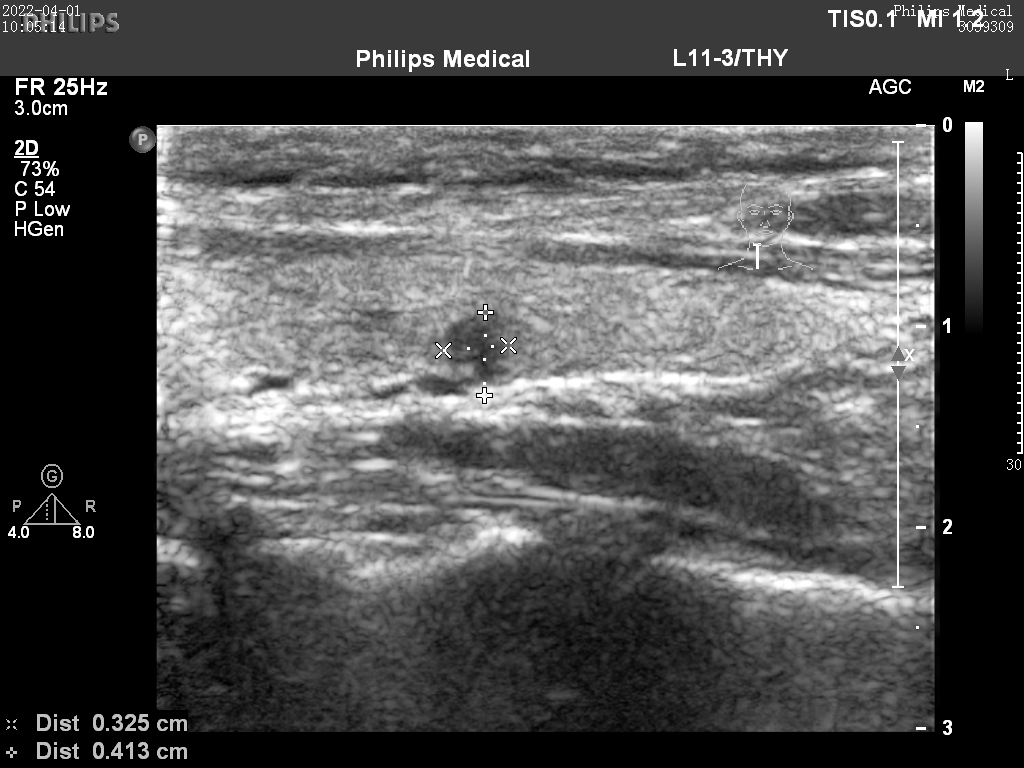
Ultrasound of the thyroid and neck.
Image 1: B-mode, longitudinal, calipers placed.
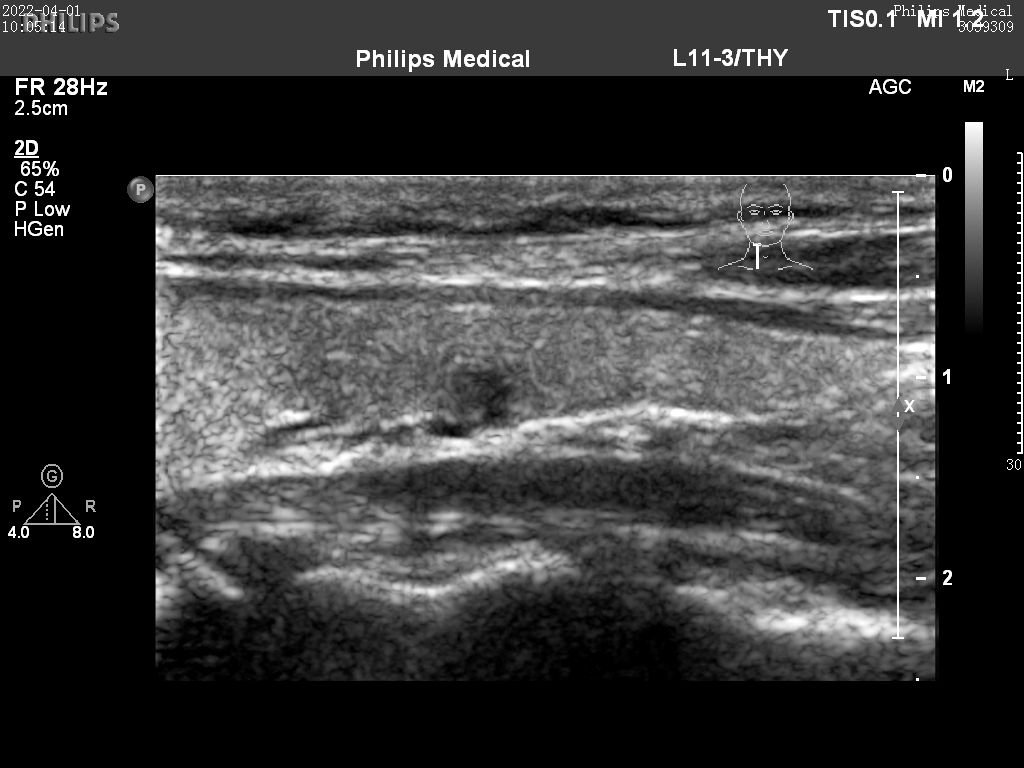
Image 2: B-mode, longitudinal.
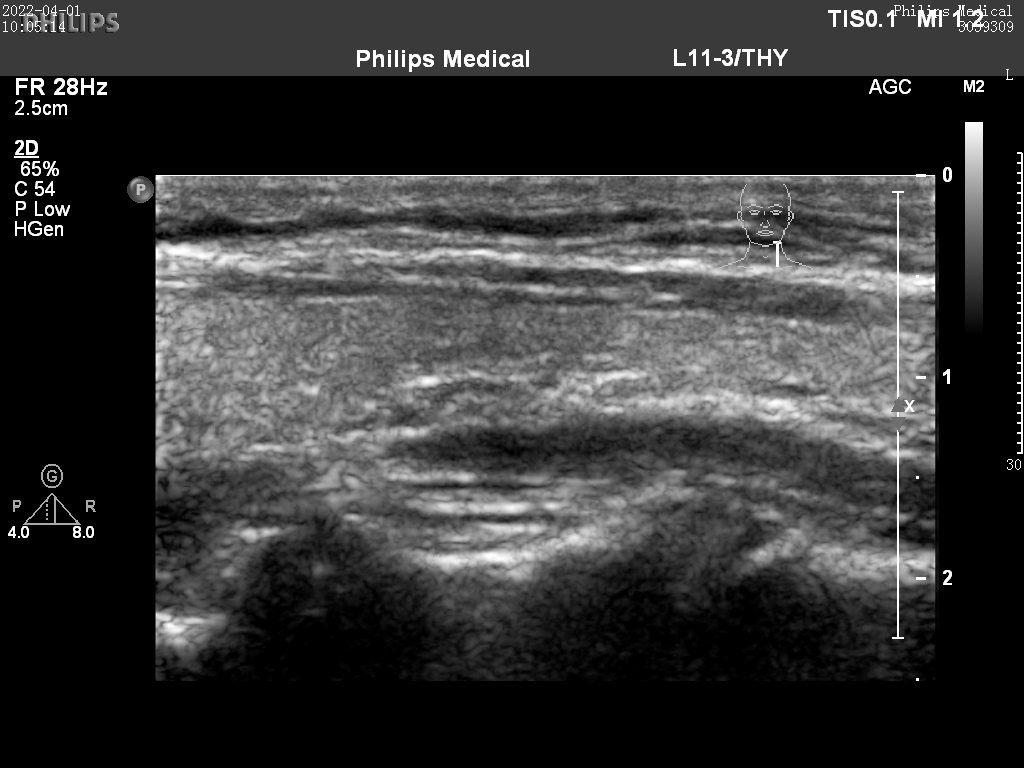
Image 3: B-mode.
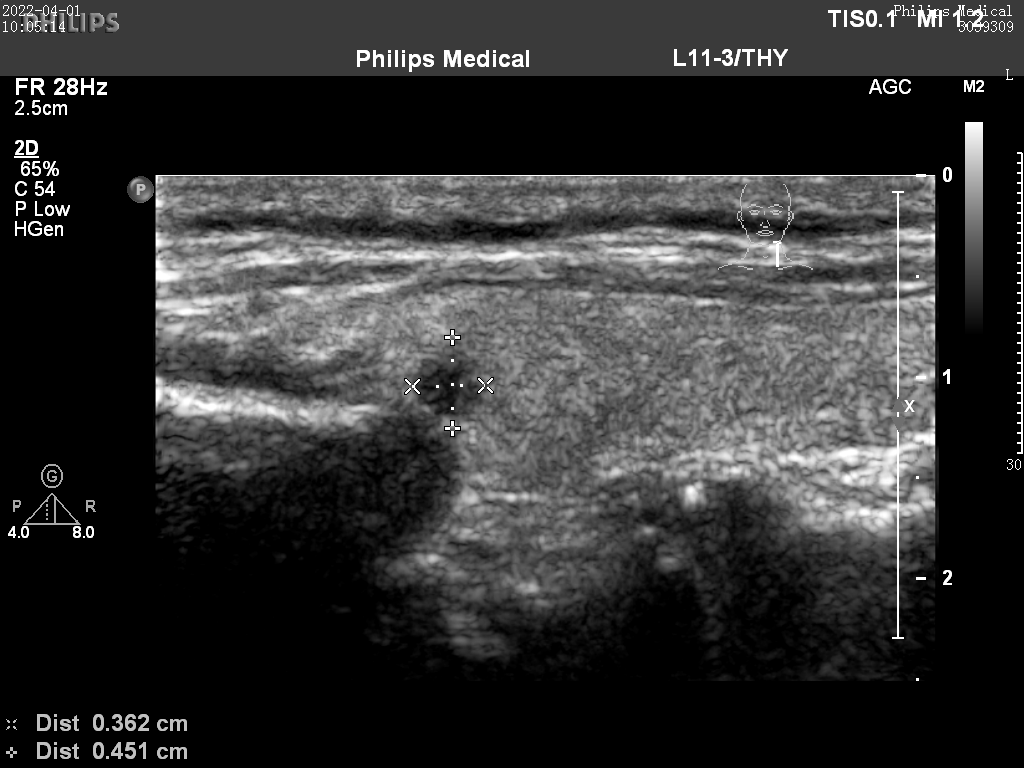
Image 4: B-mode, calipers placed.
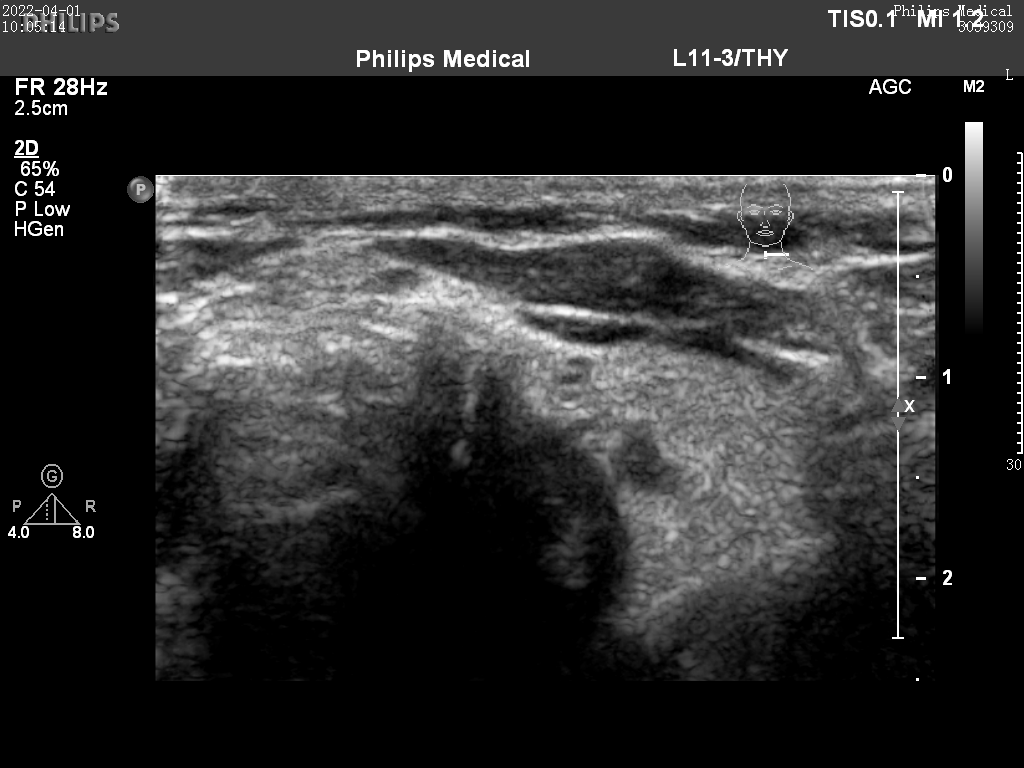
Image 5: B-mode, transverse.
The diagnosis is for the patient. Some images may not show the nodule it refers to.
Histology (surgical specimen): malignant.